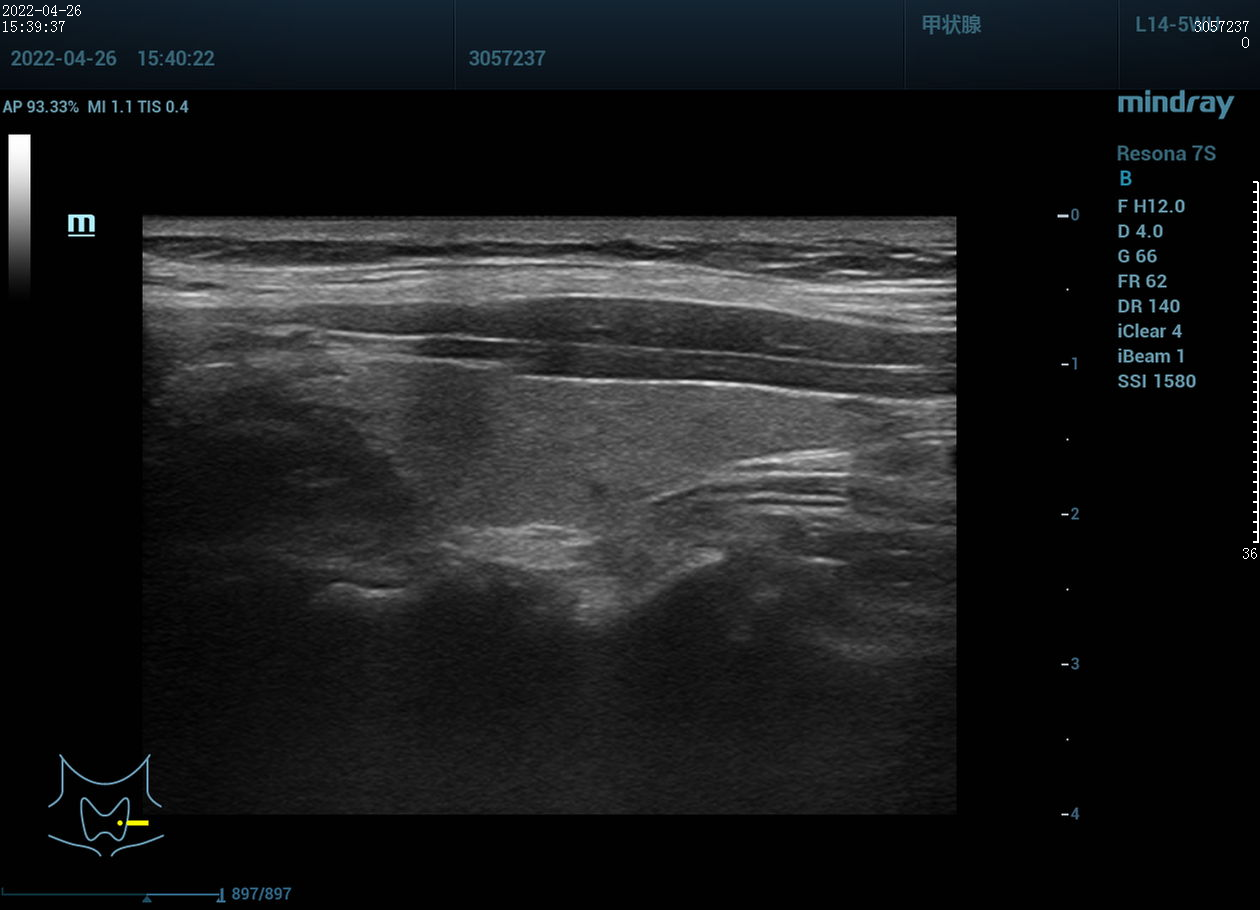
Ultrasound of the thyroid gland.
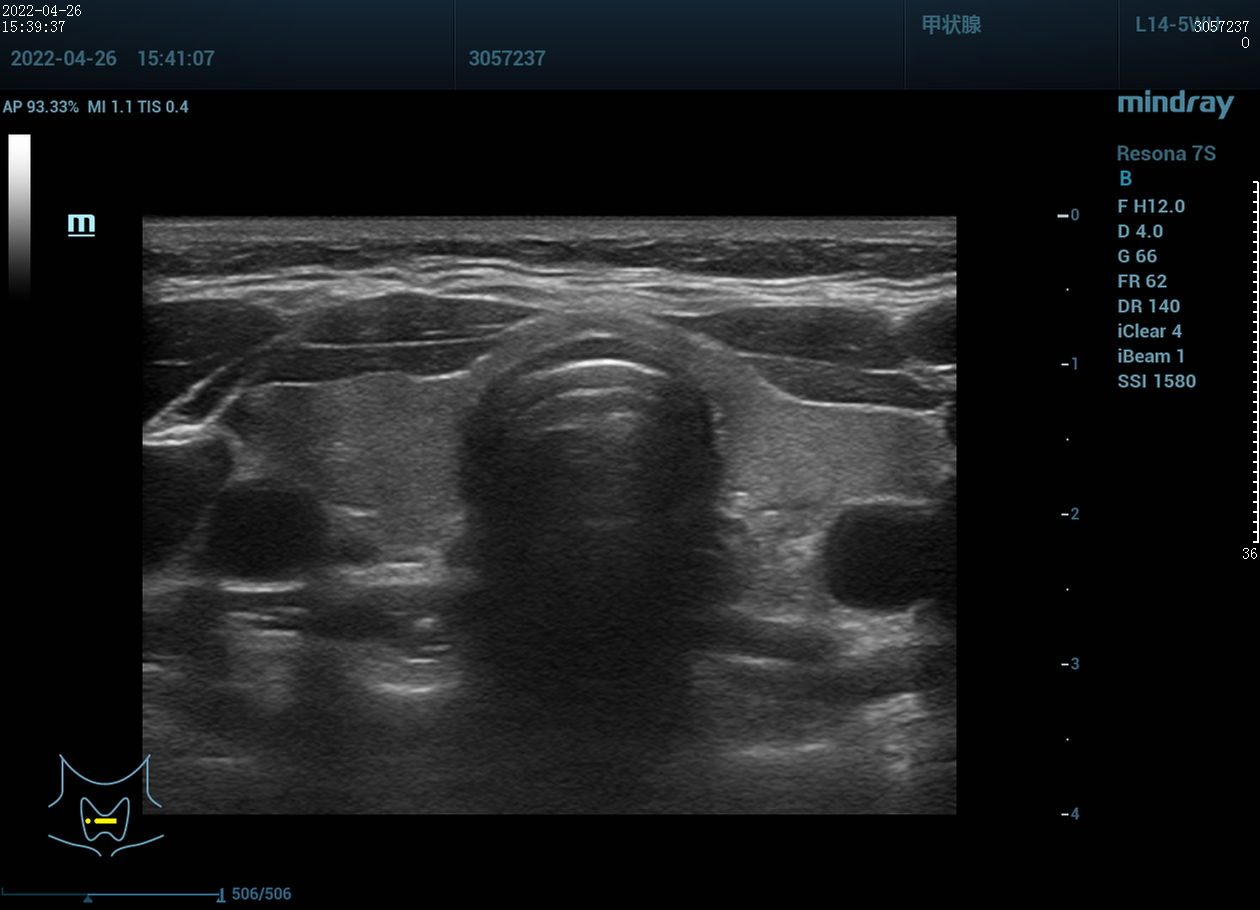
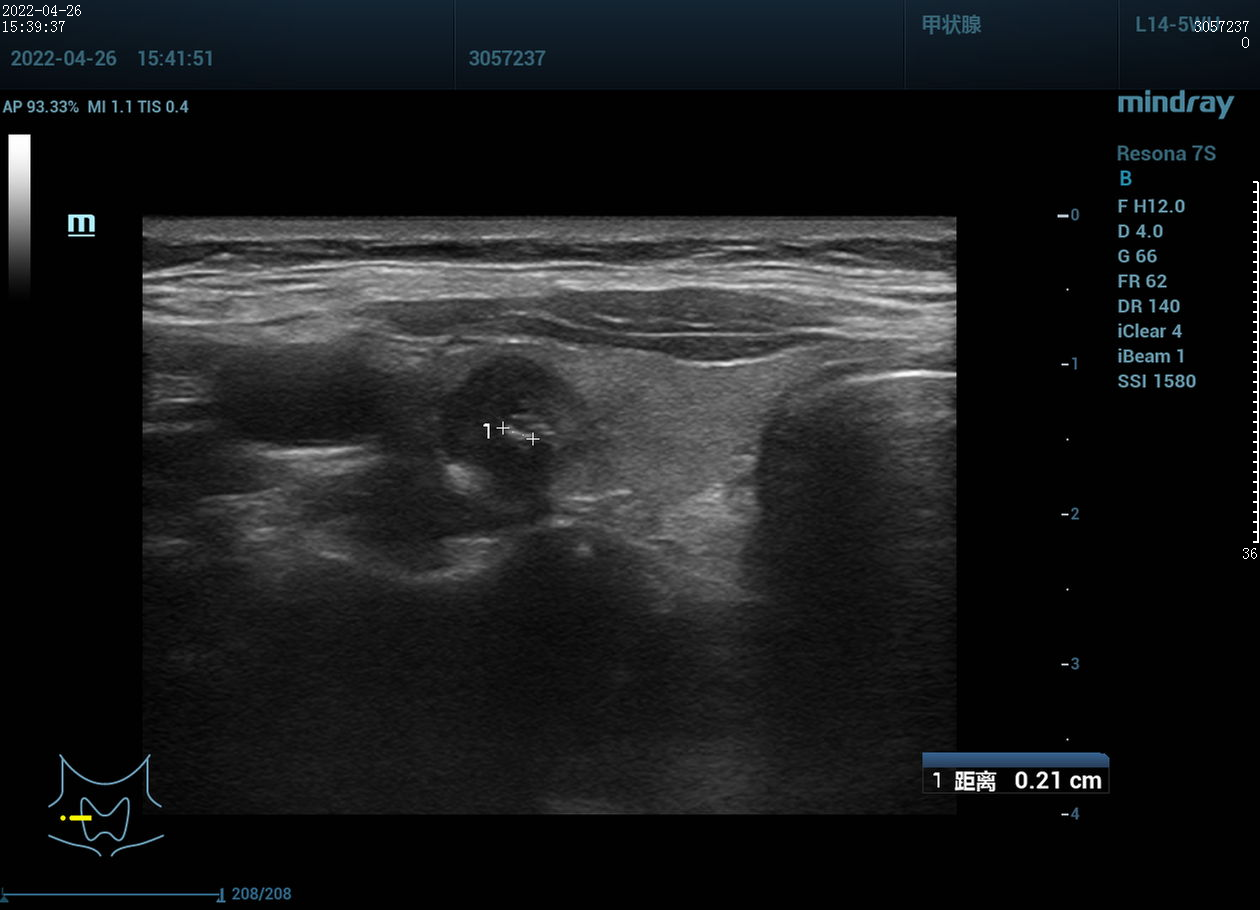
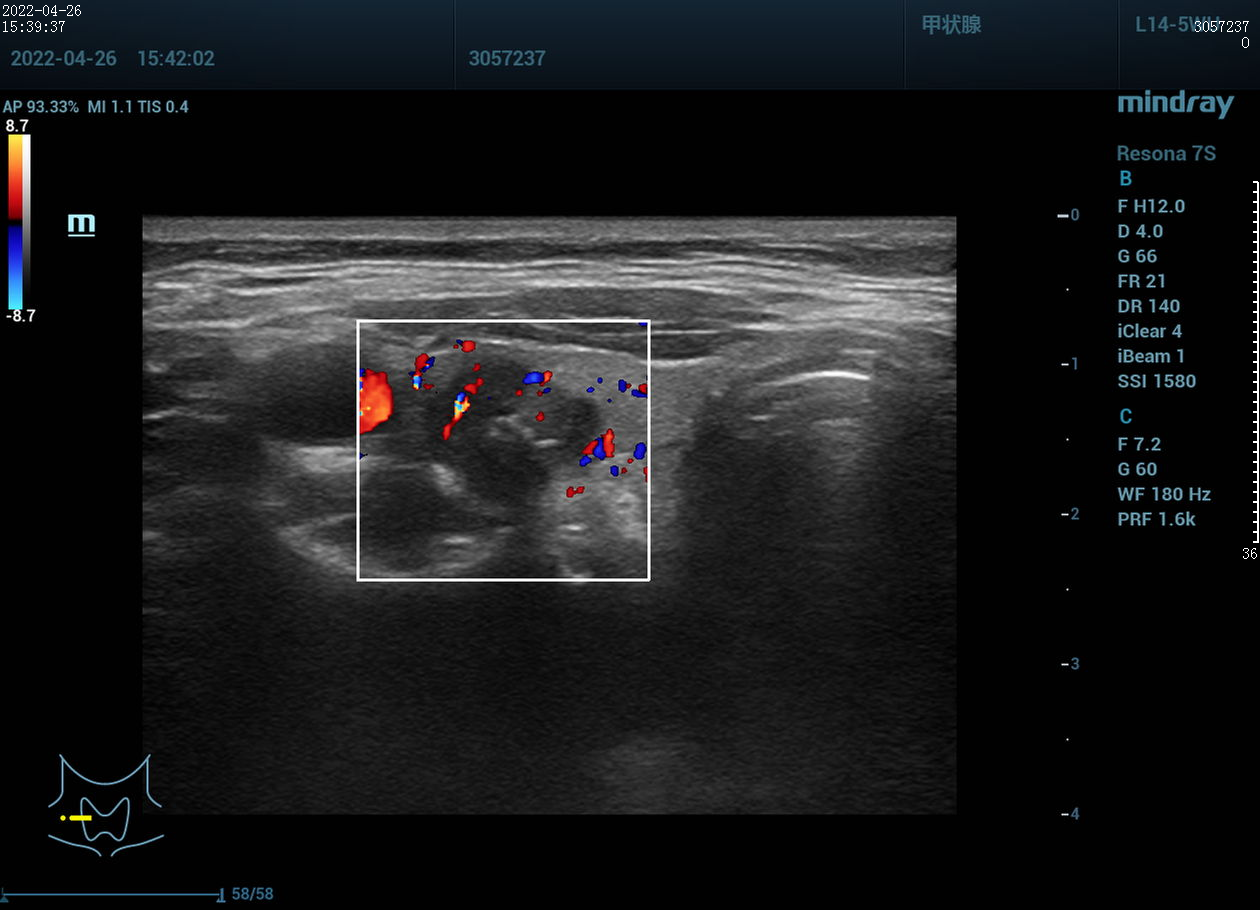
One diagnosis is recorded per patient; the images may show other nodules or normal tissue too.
{"images": [{"image": 1, "mode": "B-mode", "plane": null, "calipers": false}, {"image": 2, "mode": "B-mode", "plane": "transverse", "calipers": false}, {"image": 3, "mode": "B-mode", "plane": "transverse", "calipers": true}, {"image": 4, "mode": "colour Doppler", "plane": "transverse", "calipers": false}], "surgical_pathology": "malignant"}